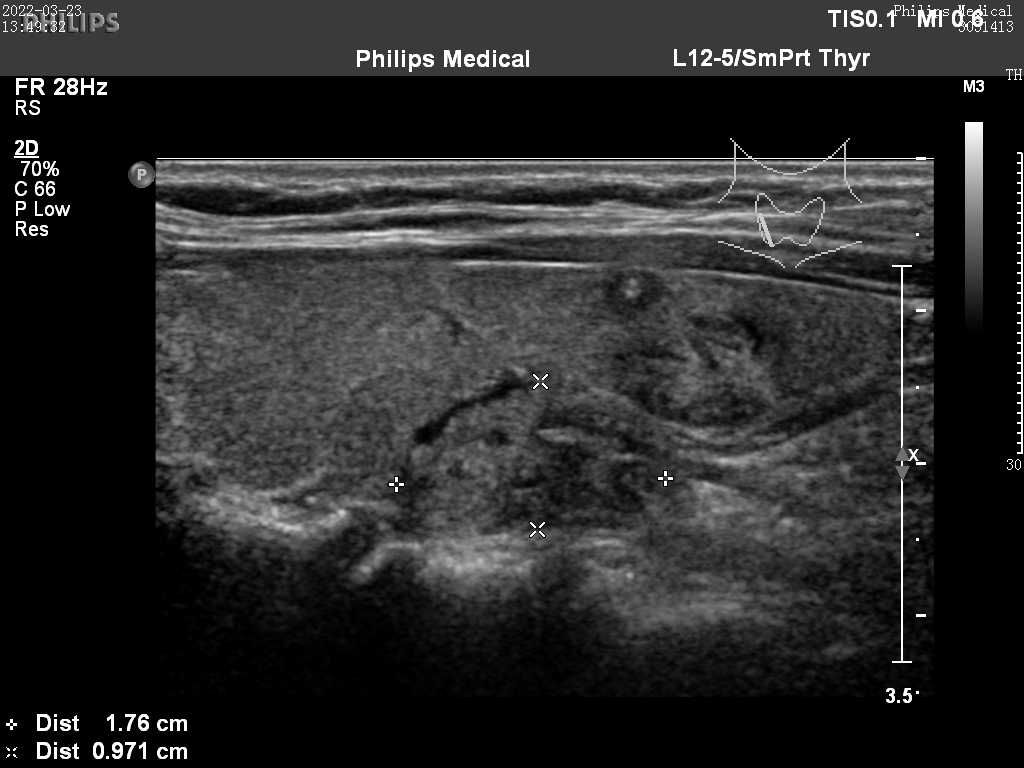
Neck ultrasound for thyroid disease.
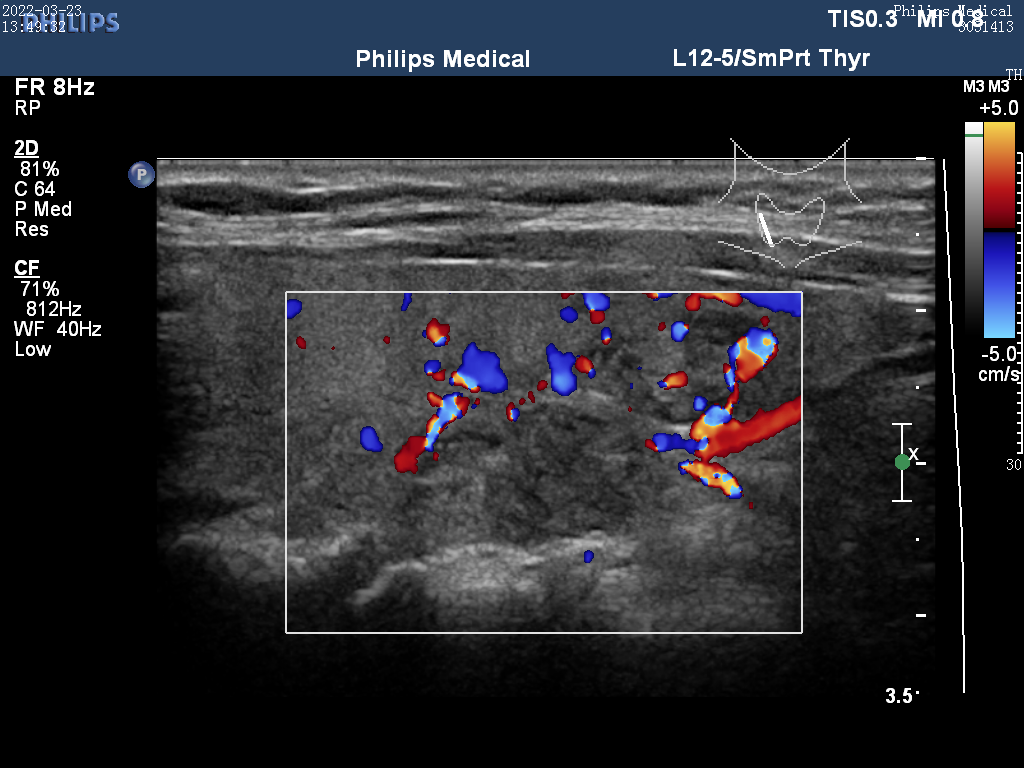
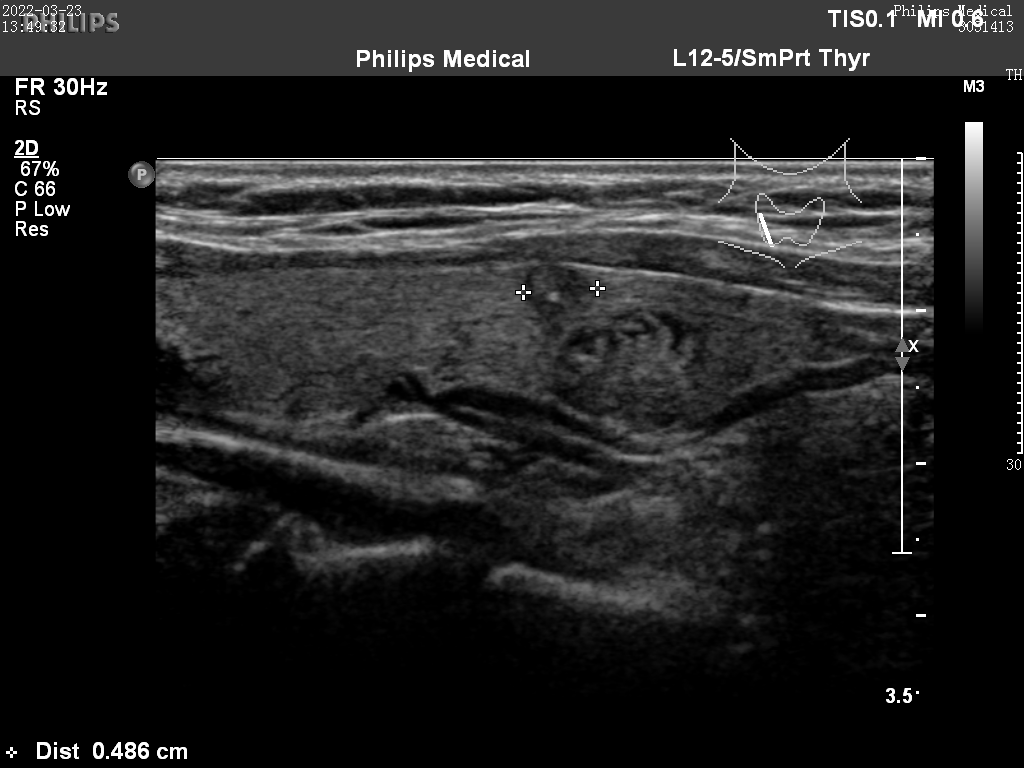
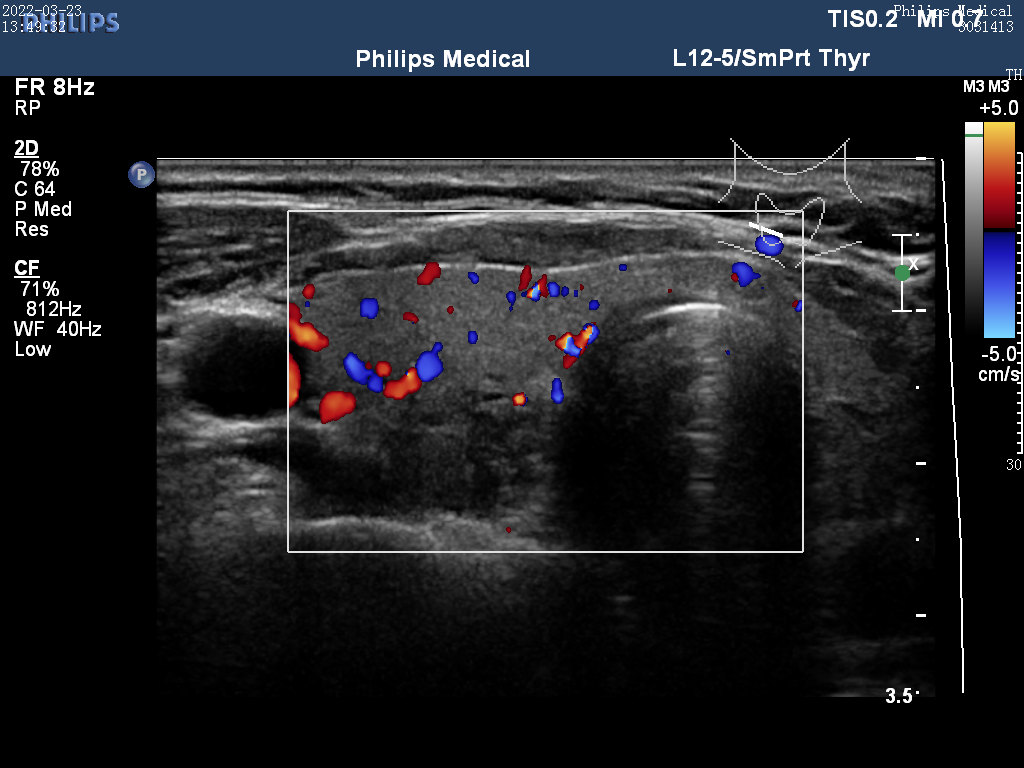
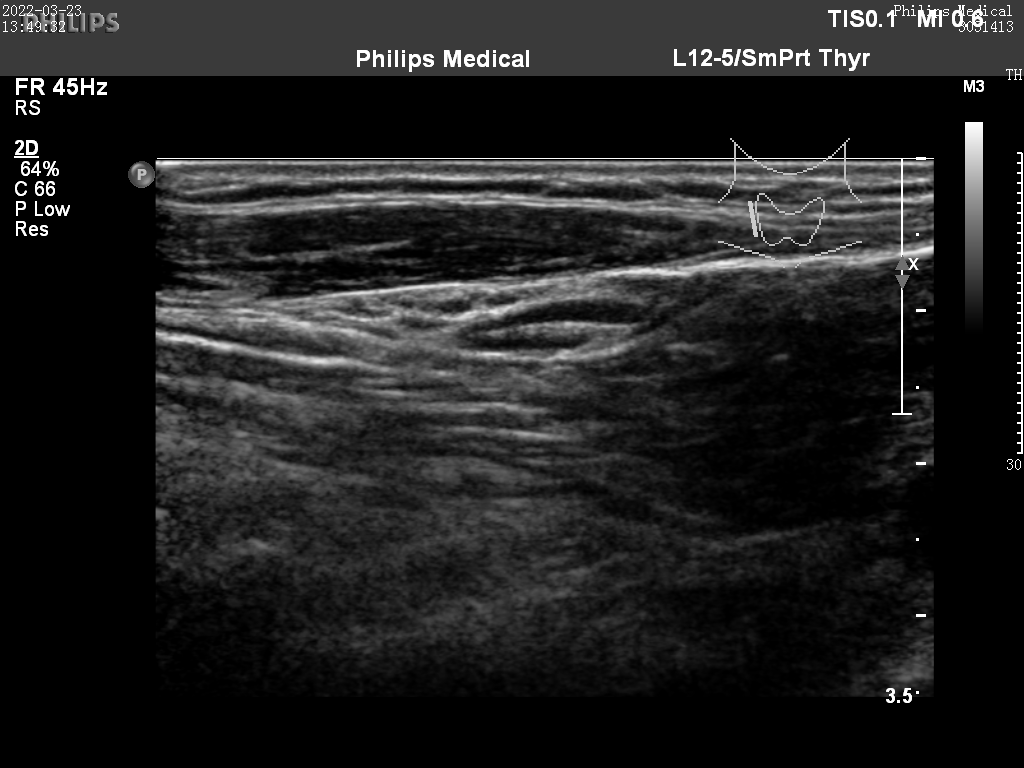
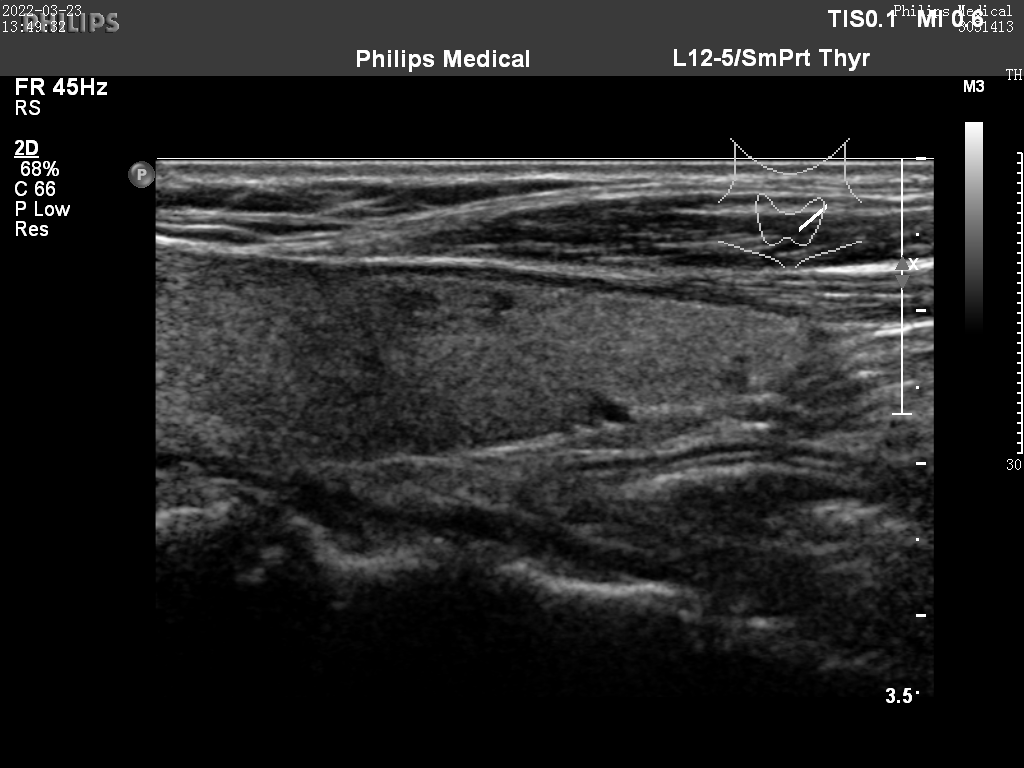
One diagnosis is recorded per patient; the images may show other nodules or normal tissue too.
{"images": [{"image": 1, "mode": "B-mode", "plane": null, "calipers": true}, {"image": 2, "mode": "colour Doppler", "plane": null, "calipers": false}, {"image": 3, "mode": "B-mode", "plane": "longitudinal", "calipers": true}, {"image": 4, "mode": "colour Doppler", "plane": "transverse", "calipers": false}, {"image": 5, "mode": "B-mode", "plane": null, "calipers": false}, {"image": 6, "mode": "B-mode", "plane": "longitudinal", "calipers": false}], "surgical_pathology": "malignant"}